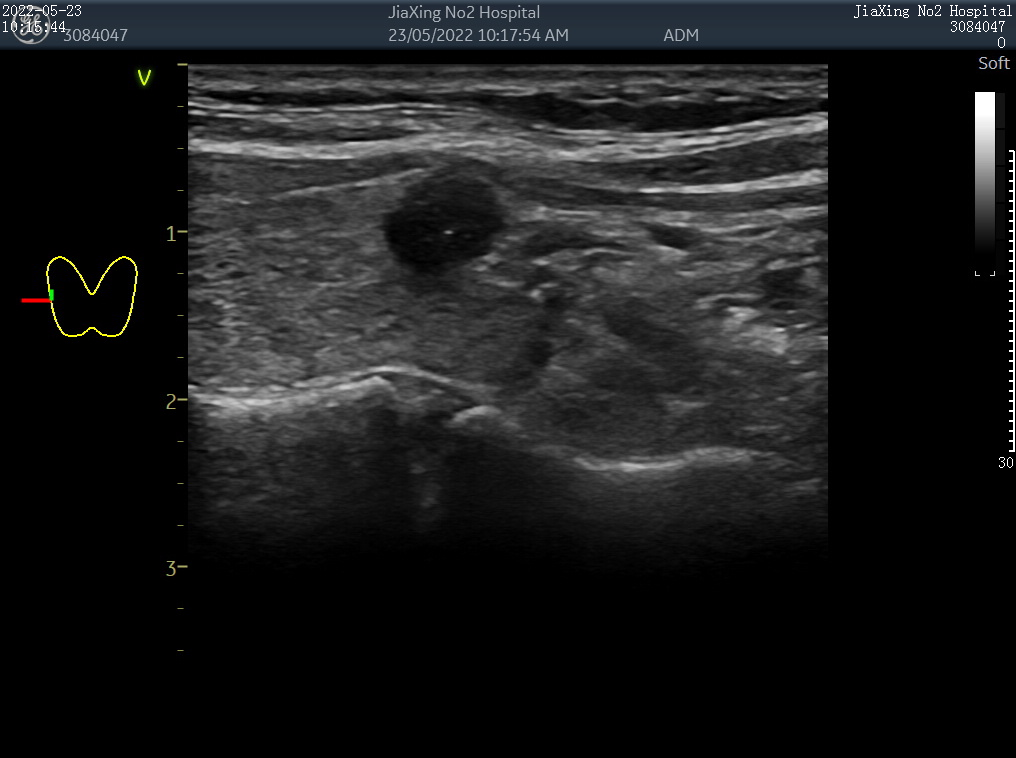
Thyroid and neck sonography.
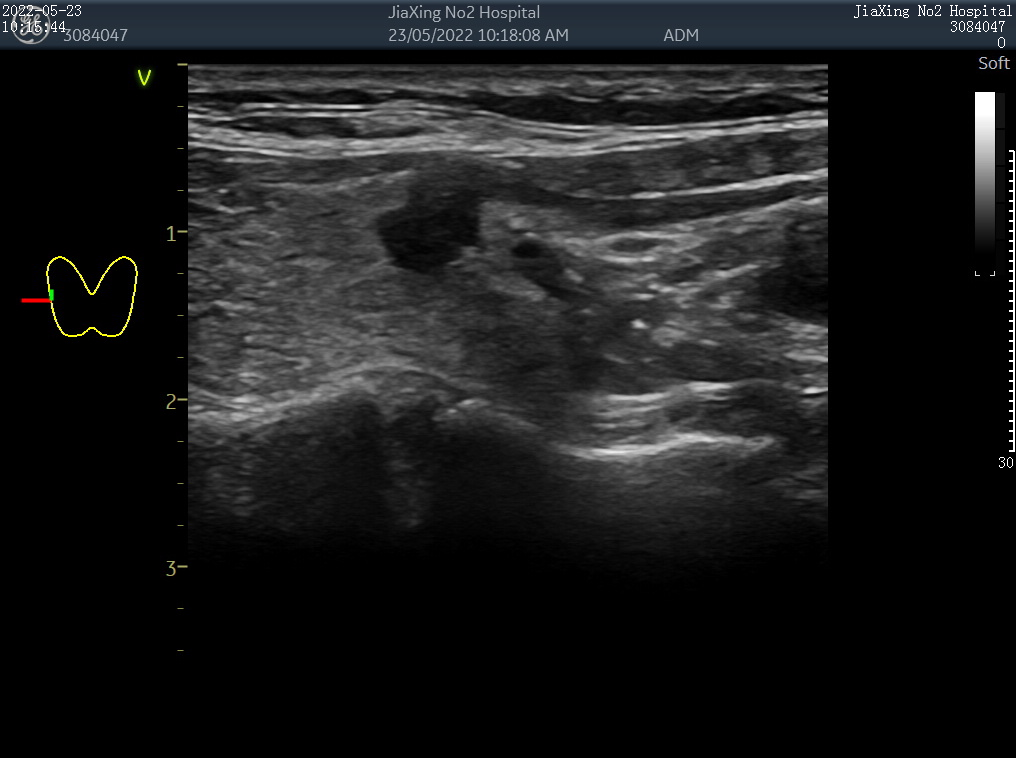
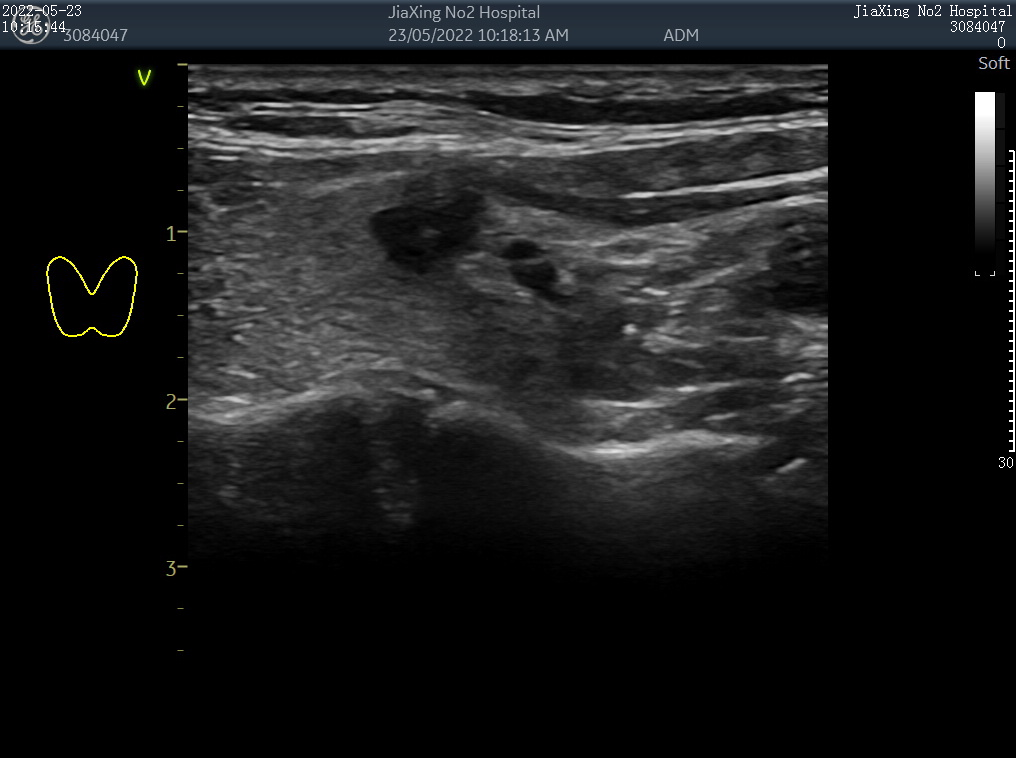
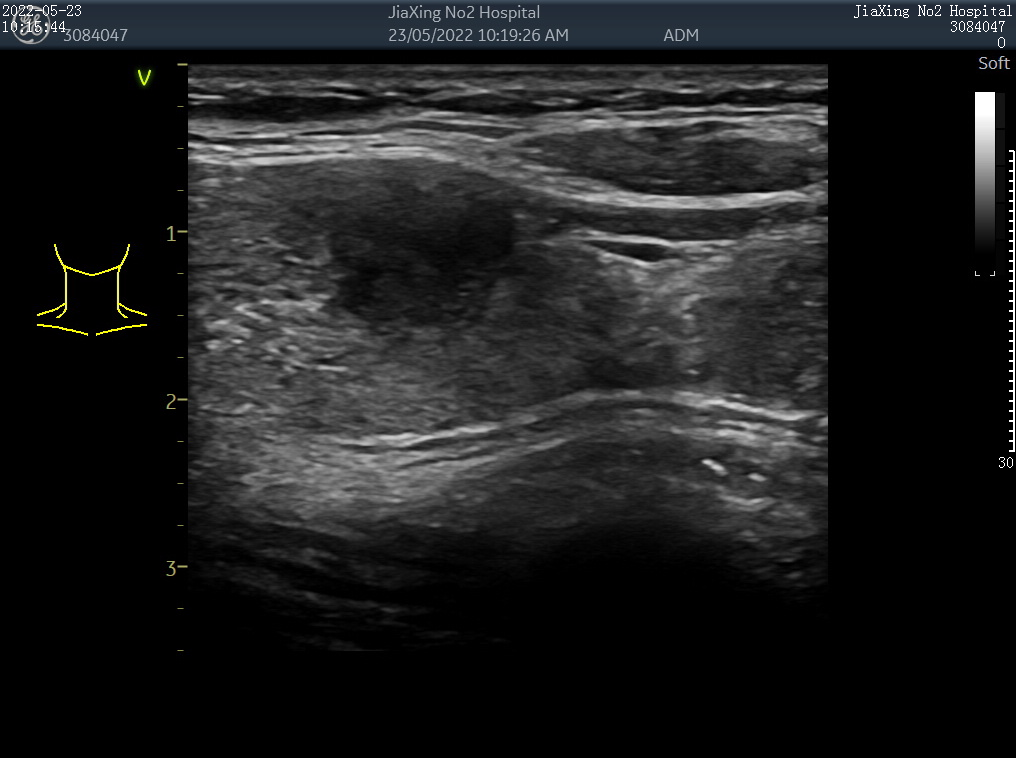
Grey-scale: all images. Transverse: image 1. No calipers are shown.
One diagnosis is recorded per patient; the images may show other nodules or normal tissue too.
Pathology outcome: malignant.